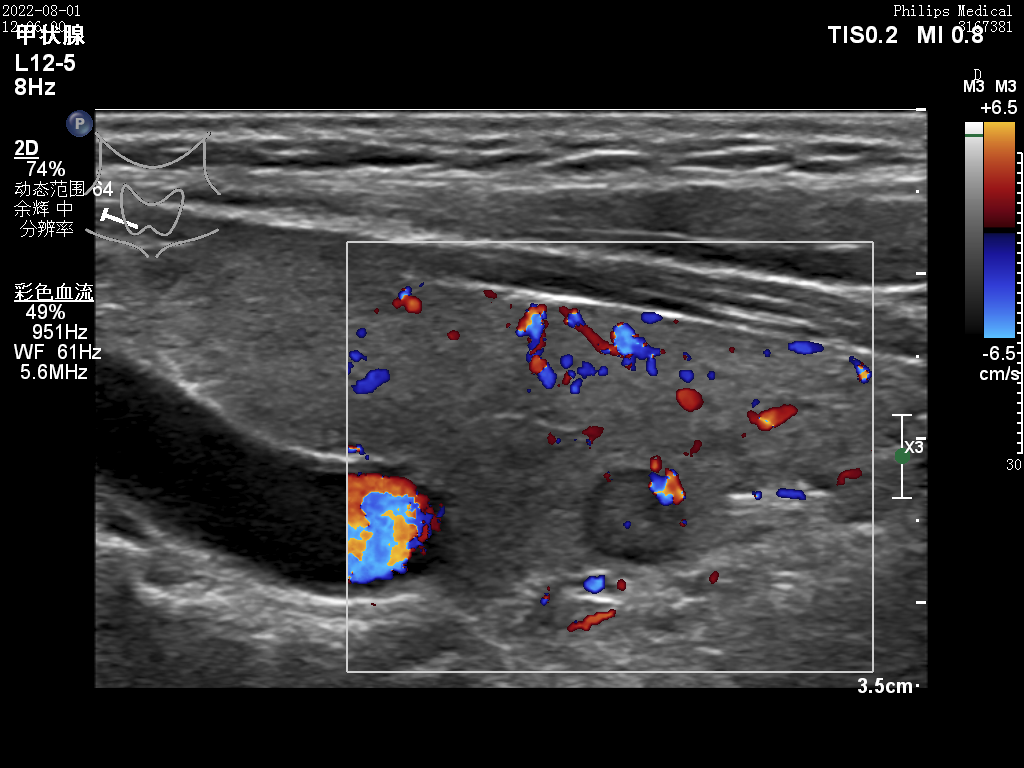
Neck ultrasound for thyroid disease.
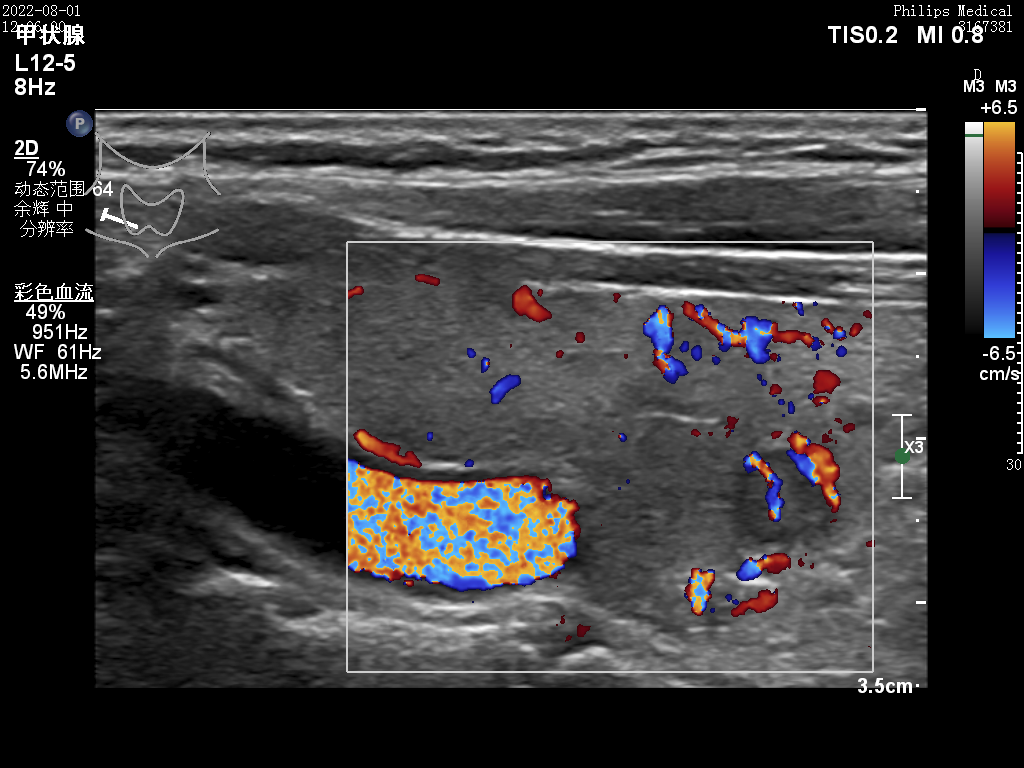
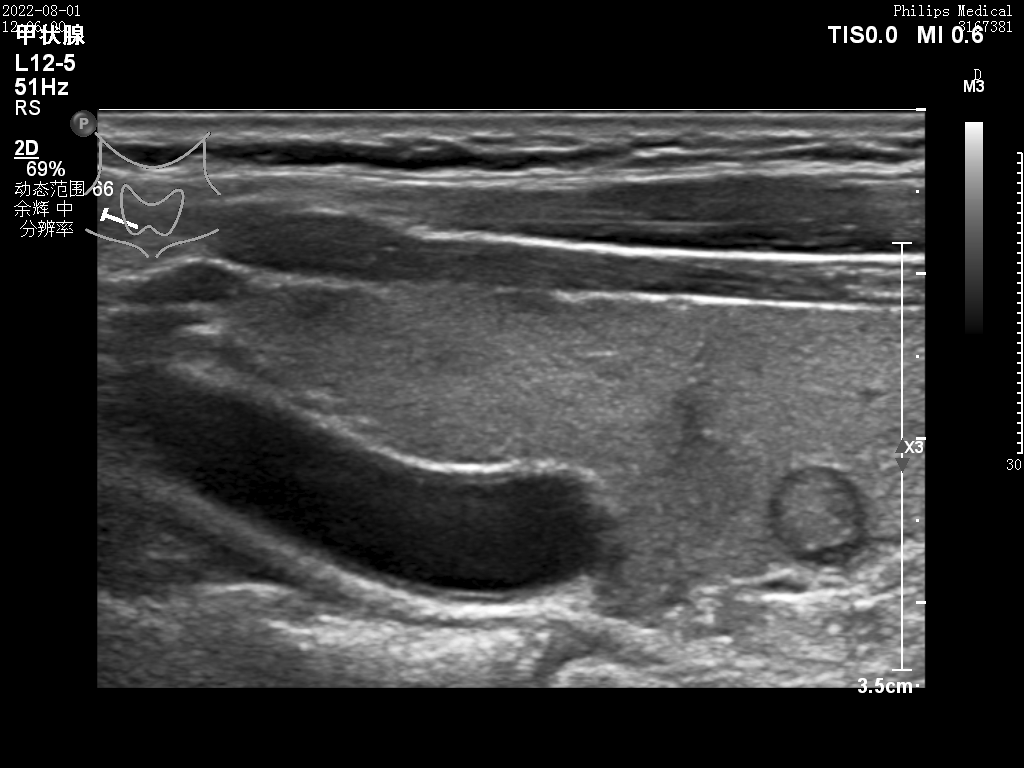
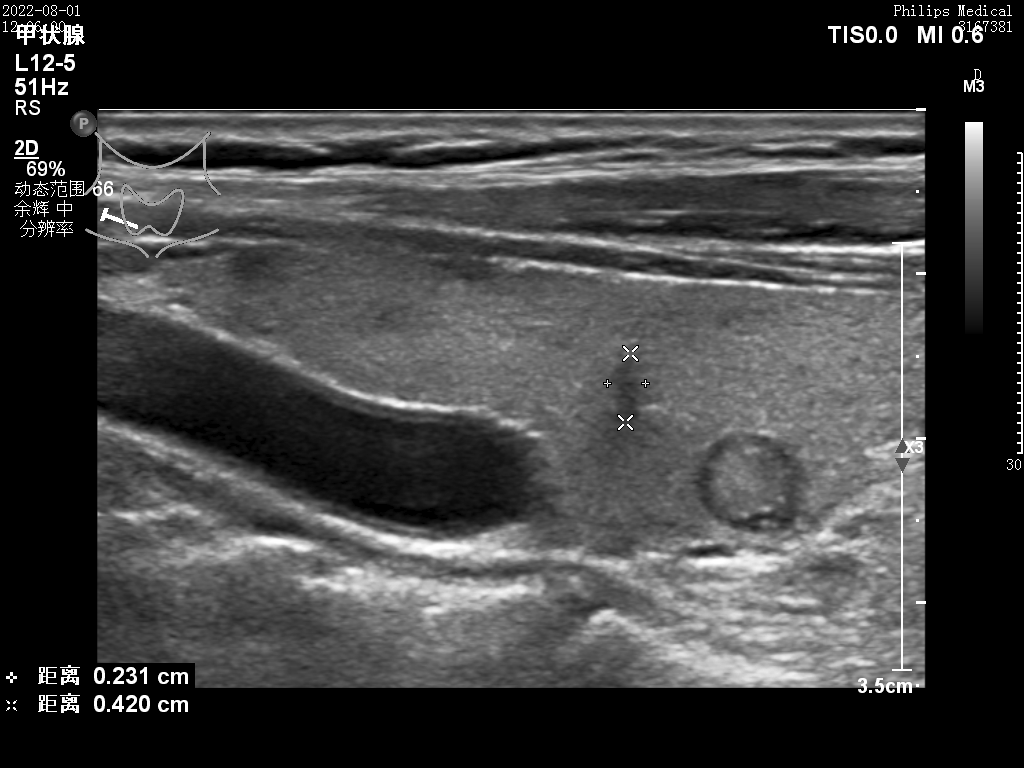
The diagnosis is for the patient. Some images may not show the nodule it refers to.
{"images": [{"image": 1, "mode": "colour Doppler", "plane": null, "calipers": false}, {"image": 2, "mode": "colour Doppler", "plane": "longitudinal", "calipers": false}, {"image": 3, "mode": "B-mode", "plane": null, "calipers": false}, {"image": 4, "mode": "B-mode", "plane": "longitudinal", "calipers": true}], "surgical_pathology": "benign"}